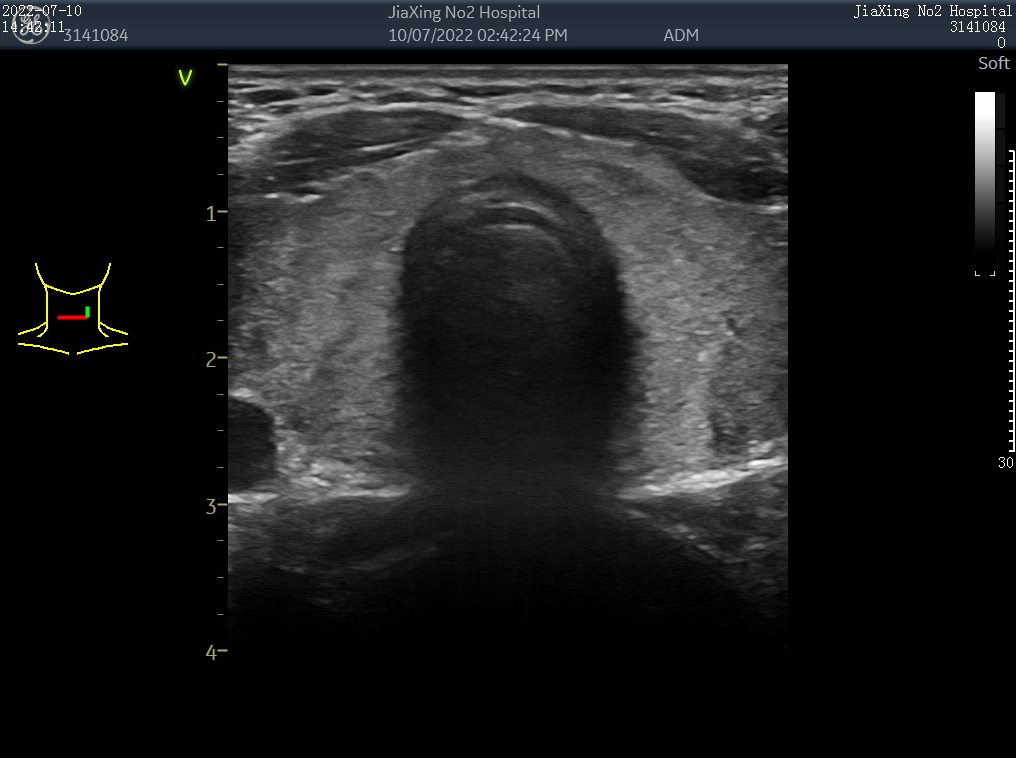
Thyroid ultrasound examination.
Image 1: Grey-scale, transverse.
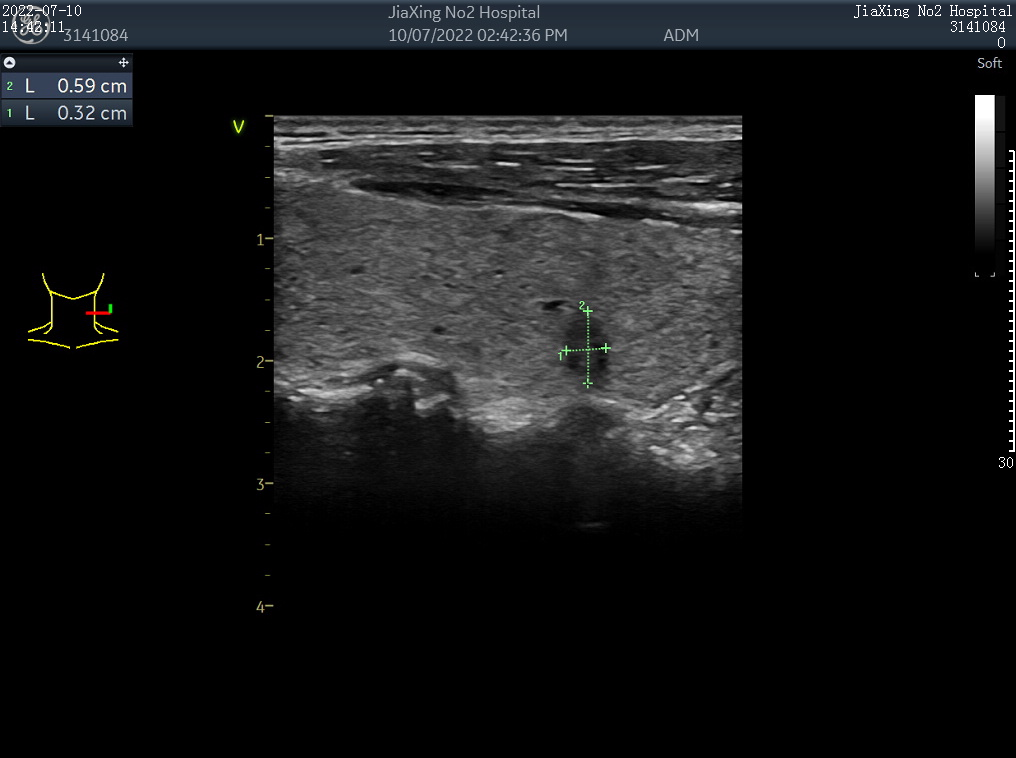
Image 2: Grey-scale, with calipers.
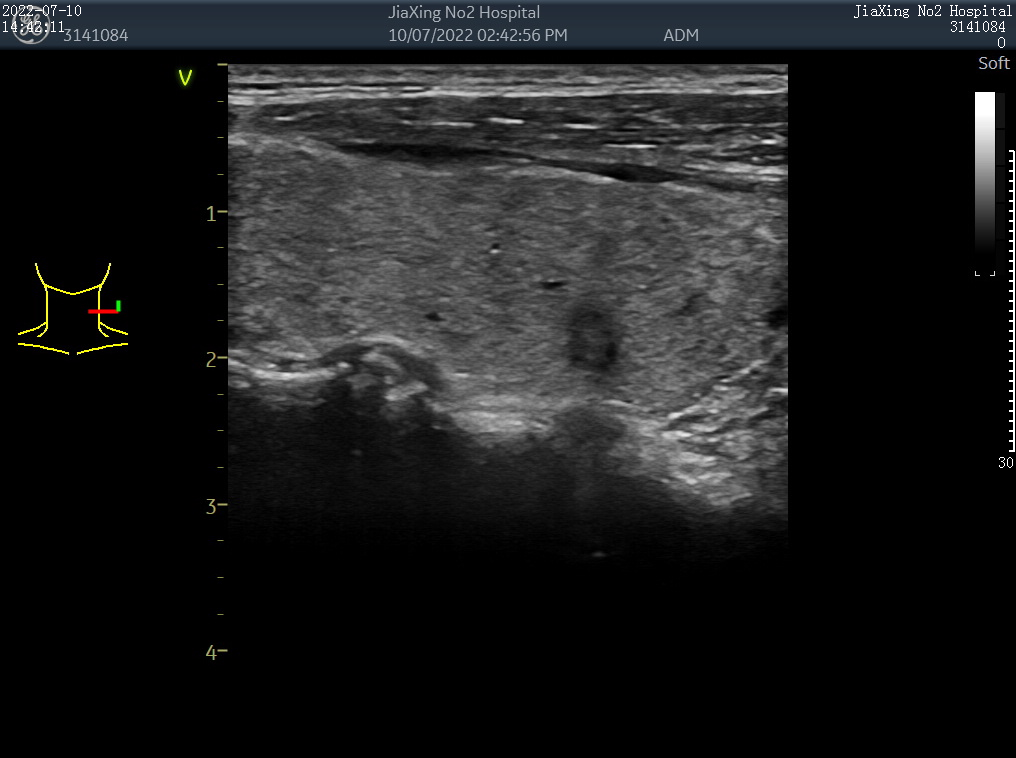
Image 3: Grey-scale.
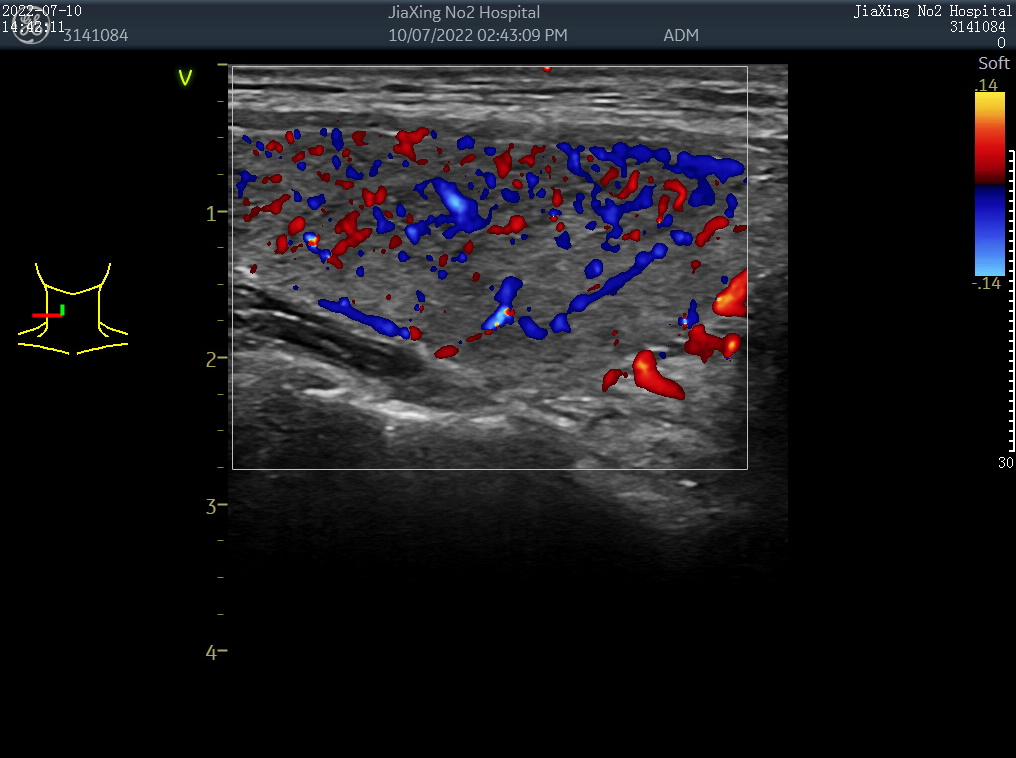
Image 4: Colour Doppler.
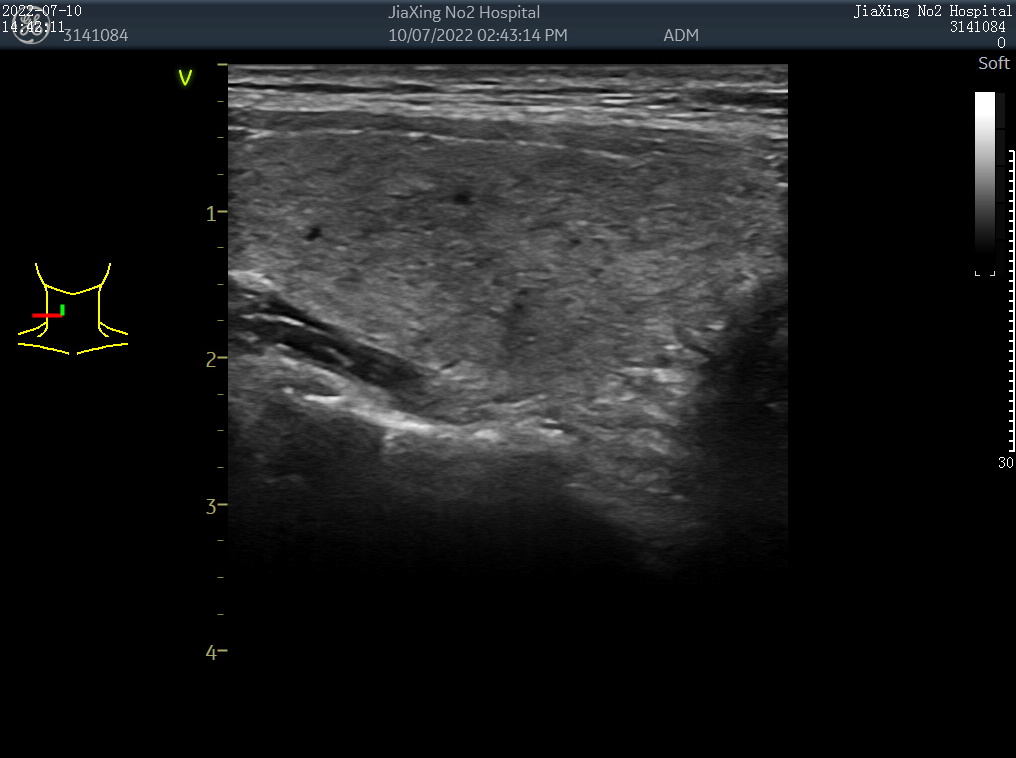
Image 5: Grey-scale.
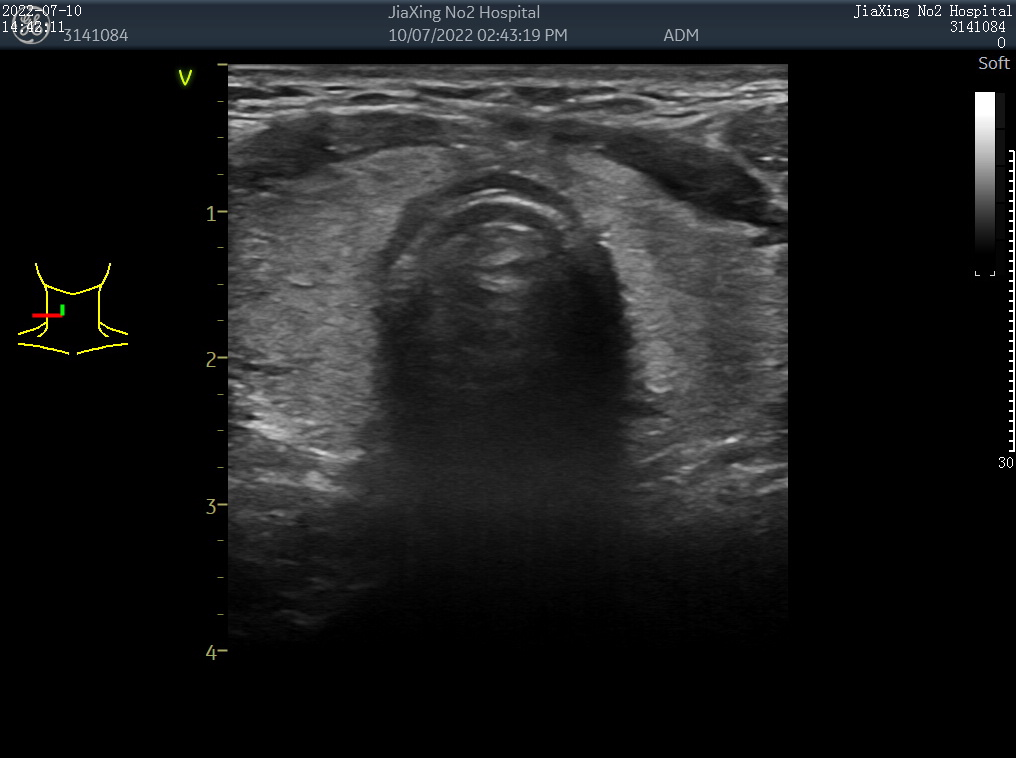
Image 6: Grey-scale, transverse.
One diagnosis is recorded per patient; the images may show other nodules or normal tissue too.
Final histological diagnosis after thyroidectomy: malignant.